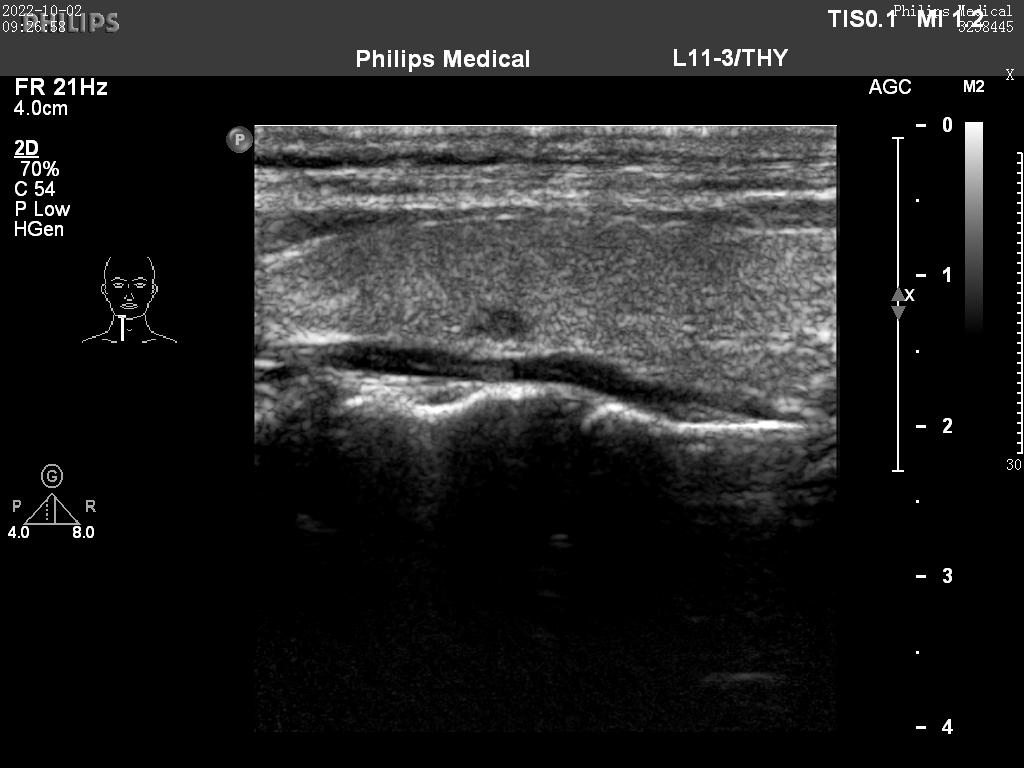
Thyroid and neck sonography.
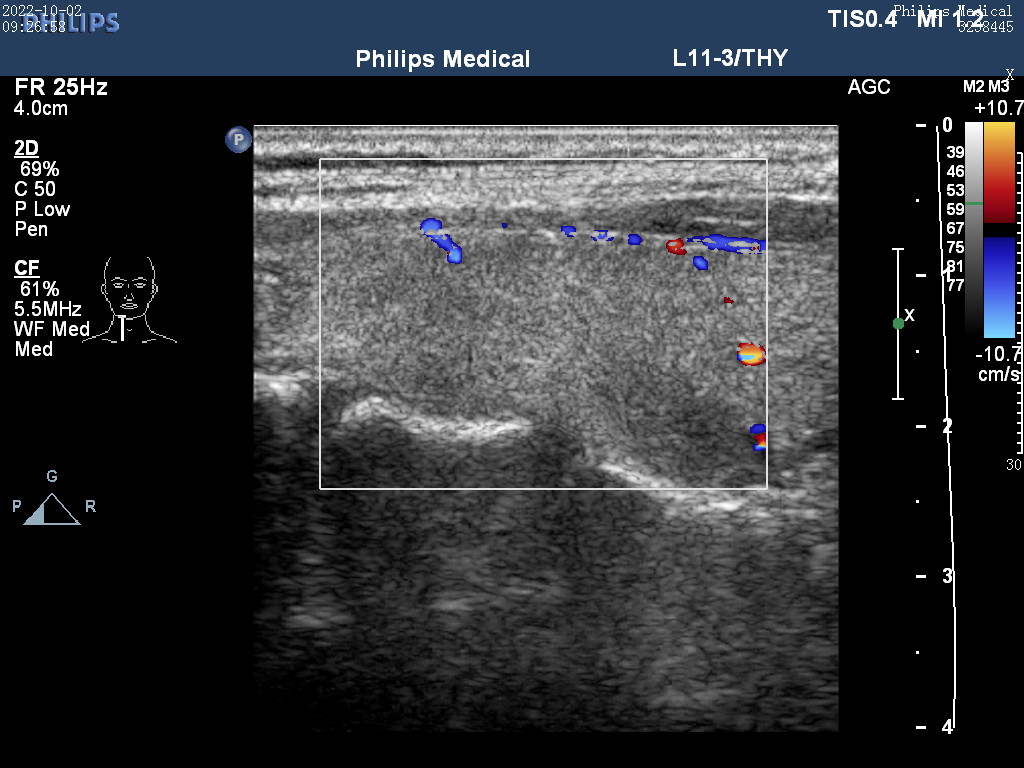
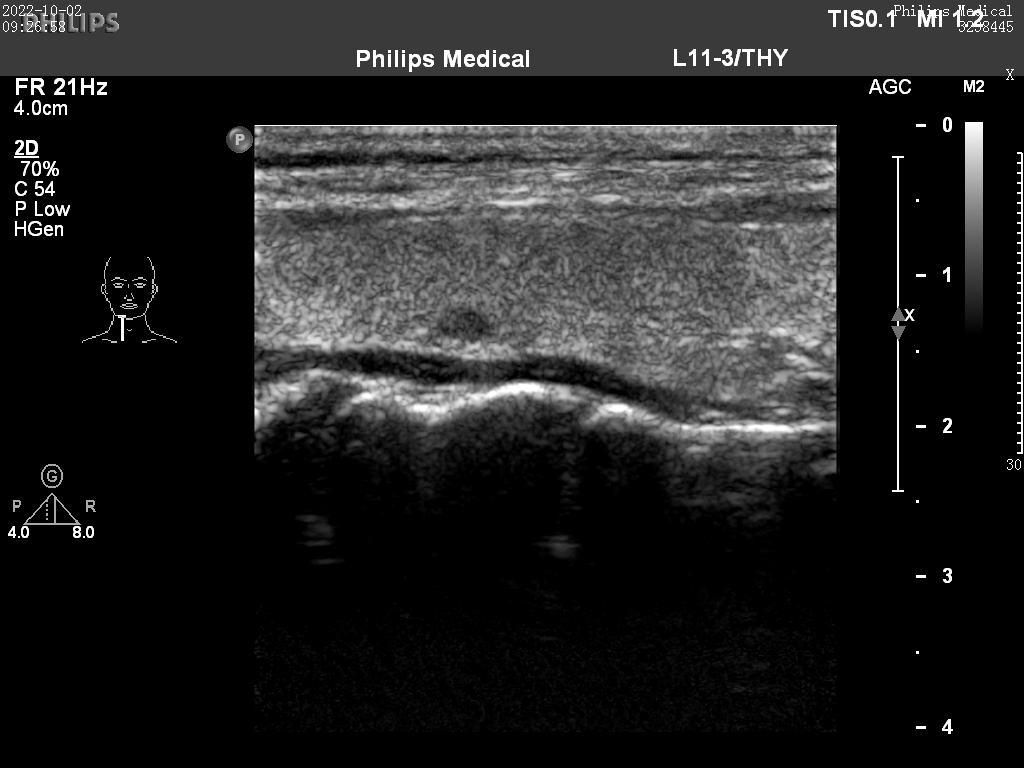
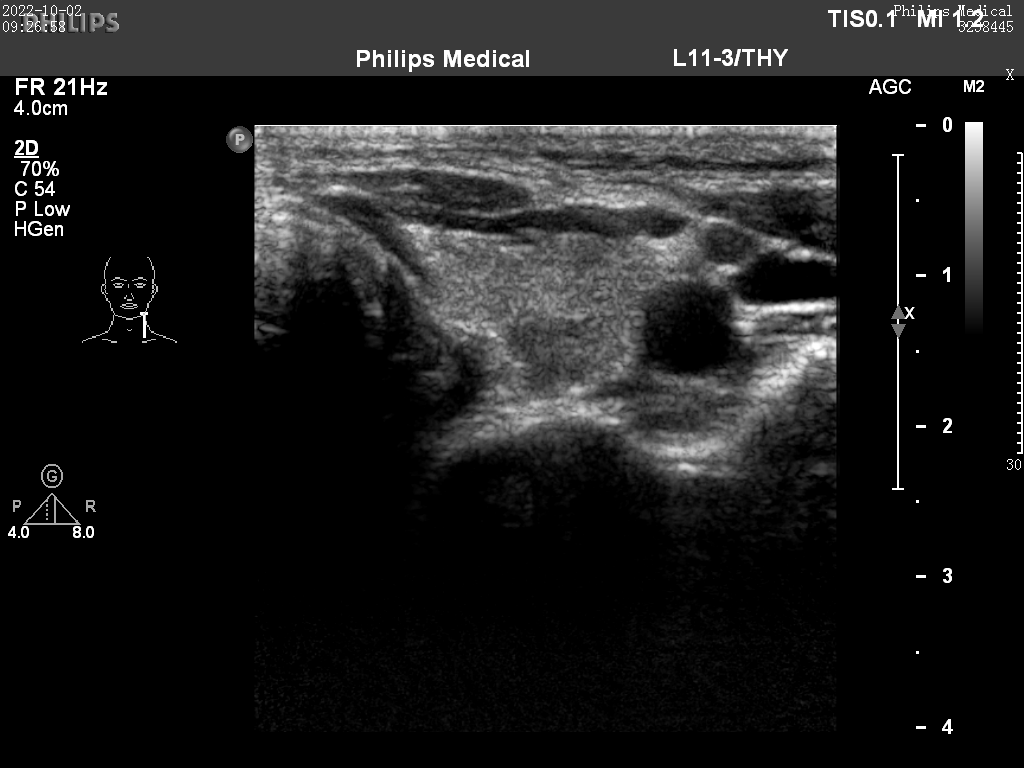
Grey-scale: images 1, 3 and 4. Colour Doppler: image 2. Longitudinal: images 1, 2 and 3. No calipers are shown.
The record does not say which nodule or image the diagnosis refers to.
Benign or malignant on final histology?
Malignant.